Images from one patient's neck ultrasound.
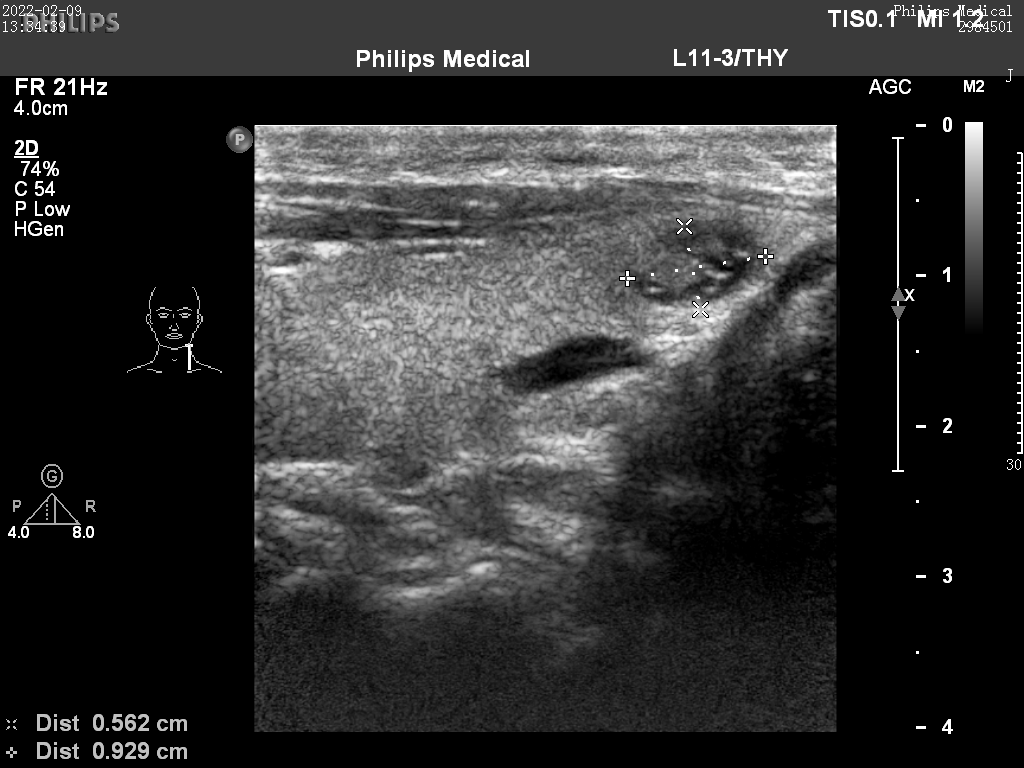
Image 1: Grey-scale, longitudinal, calipers placed.
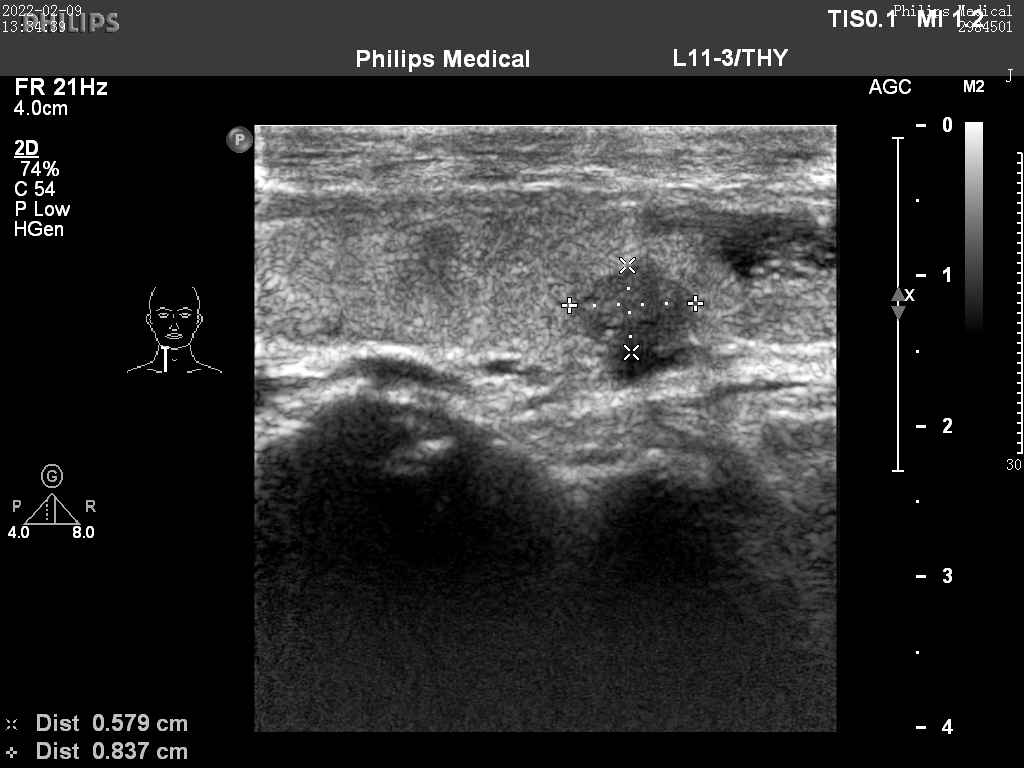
Image 2: Grey-scale, longitudinal, calipers placed.
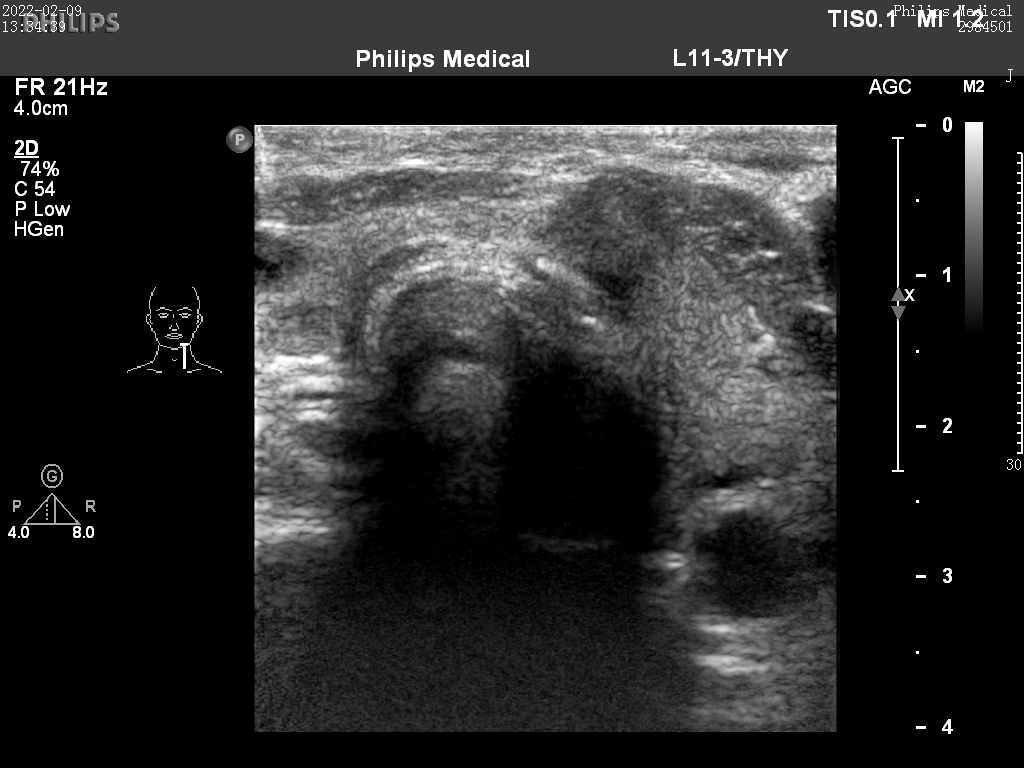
Image 3: Grey-scale.
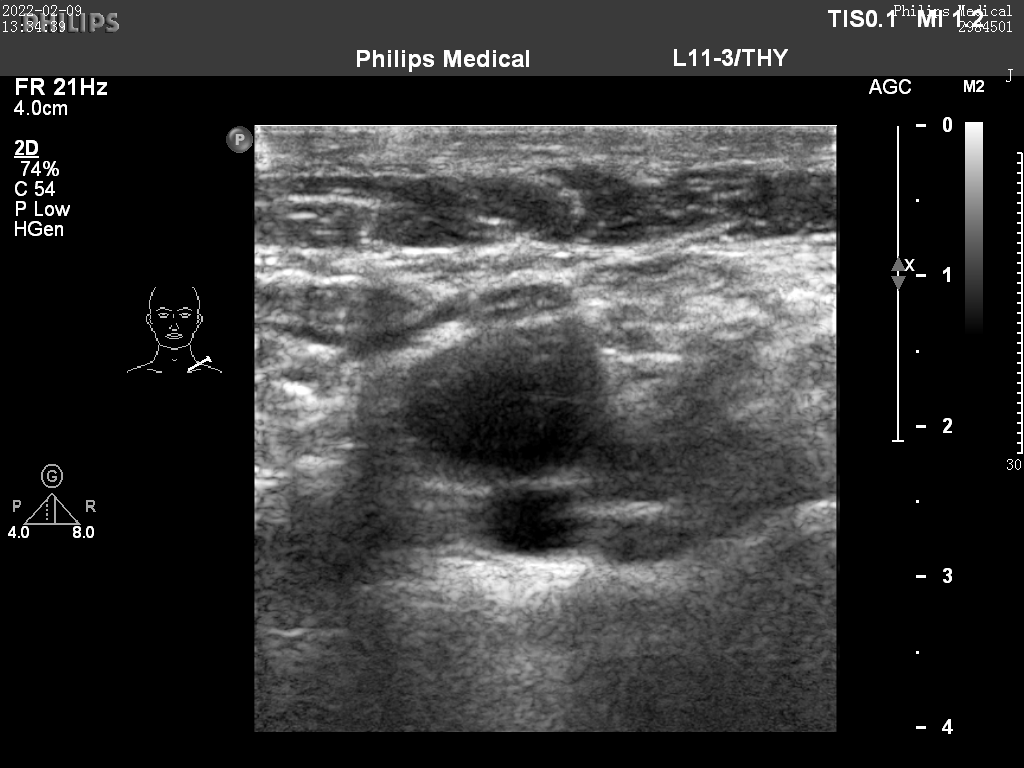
Image 4: Grey-scale.
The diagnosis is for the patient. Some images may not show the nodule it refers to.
Pathology after thyroid surgery: malignant.